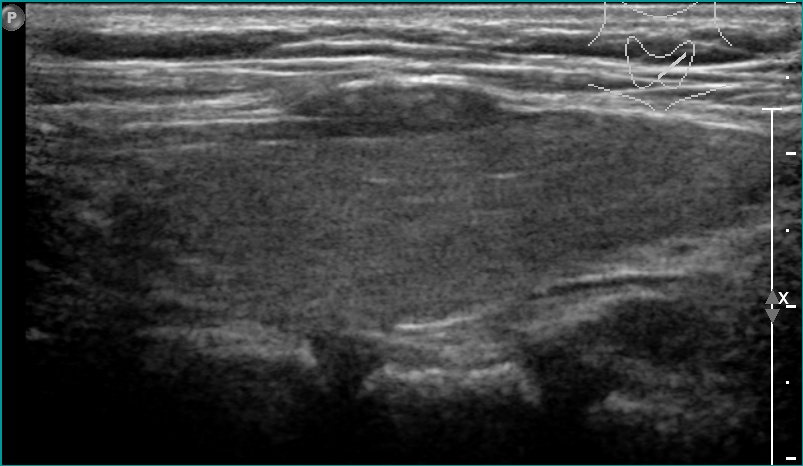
Ultrasound of the thyroid and neck.
Image 1: Grey-scale, longitudinal.
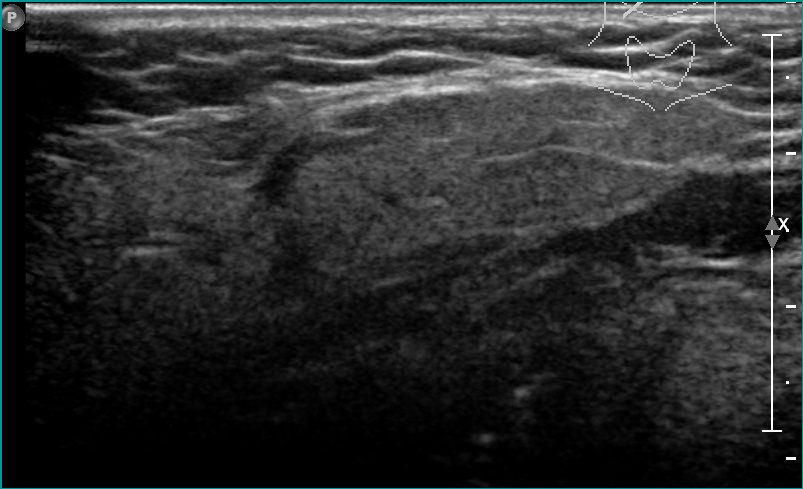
Image 2: Grey-scale, longitudinal.
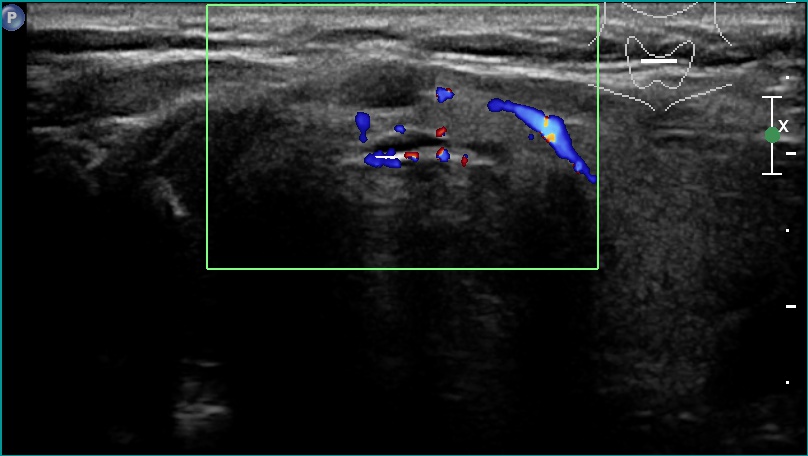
Image 3: Doppler, transverse.
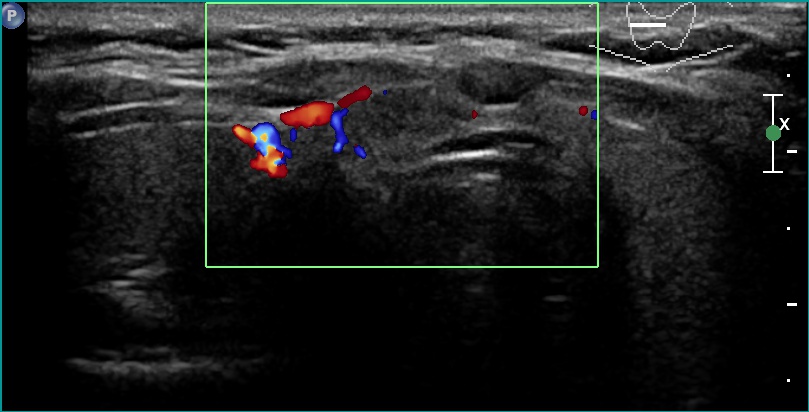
Image 4: Colour Doppler.
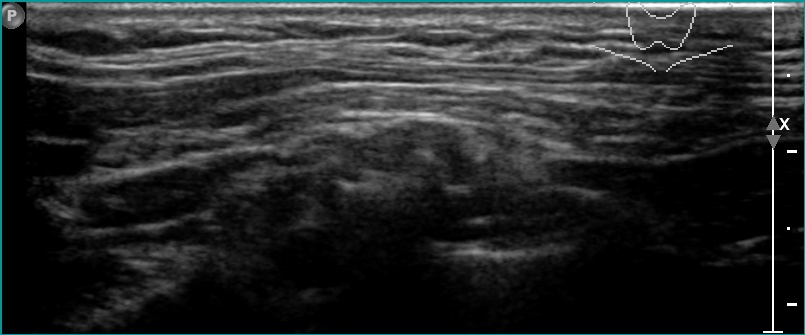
Image 5: Grey-scale.
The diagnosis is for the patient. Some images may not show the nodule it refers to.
Pathology after thyroid surgery: malignant.